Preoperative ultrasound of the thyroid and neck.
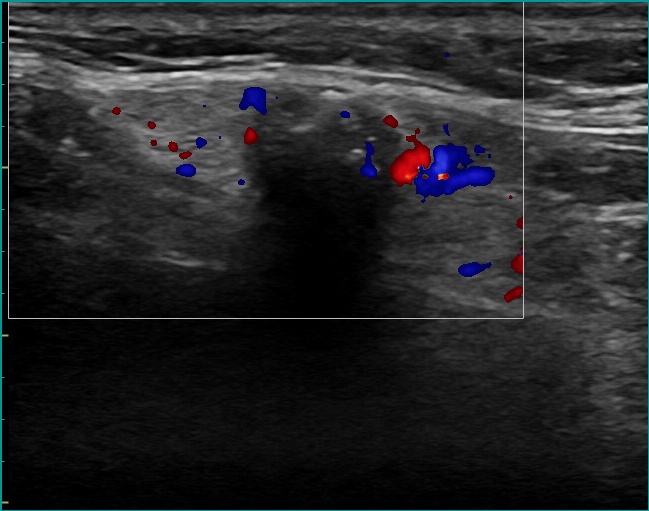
Image 1: Colour flow Doppler.
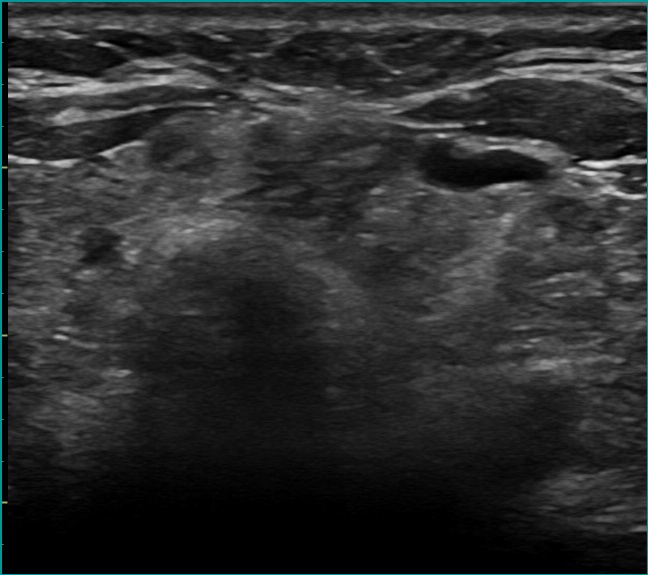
Image 2: B-mode.
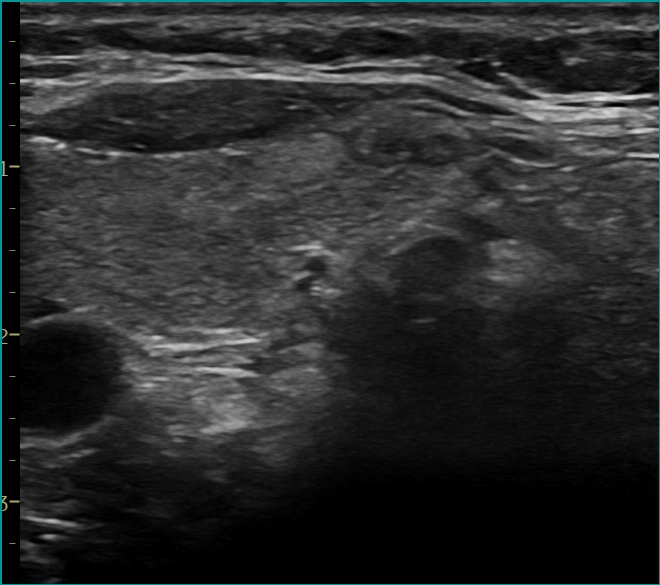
Image 3: B-mode, transverse.
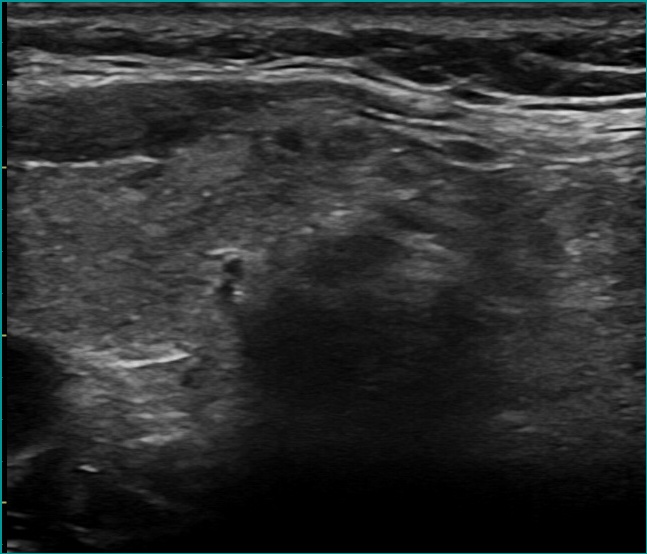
Image 4: B-mode.
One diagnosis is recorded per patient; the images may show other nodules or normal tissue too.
Postoperative pathology: malignant.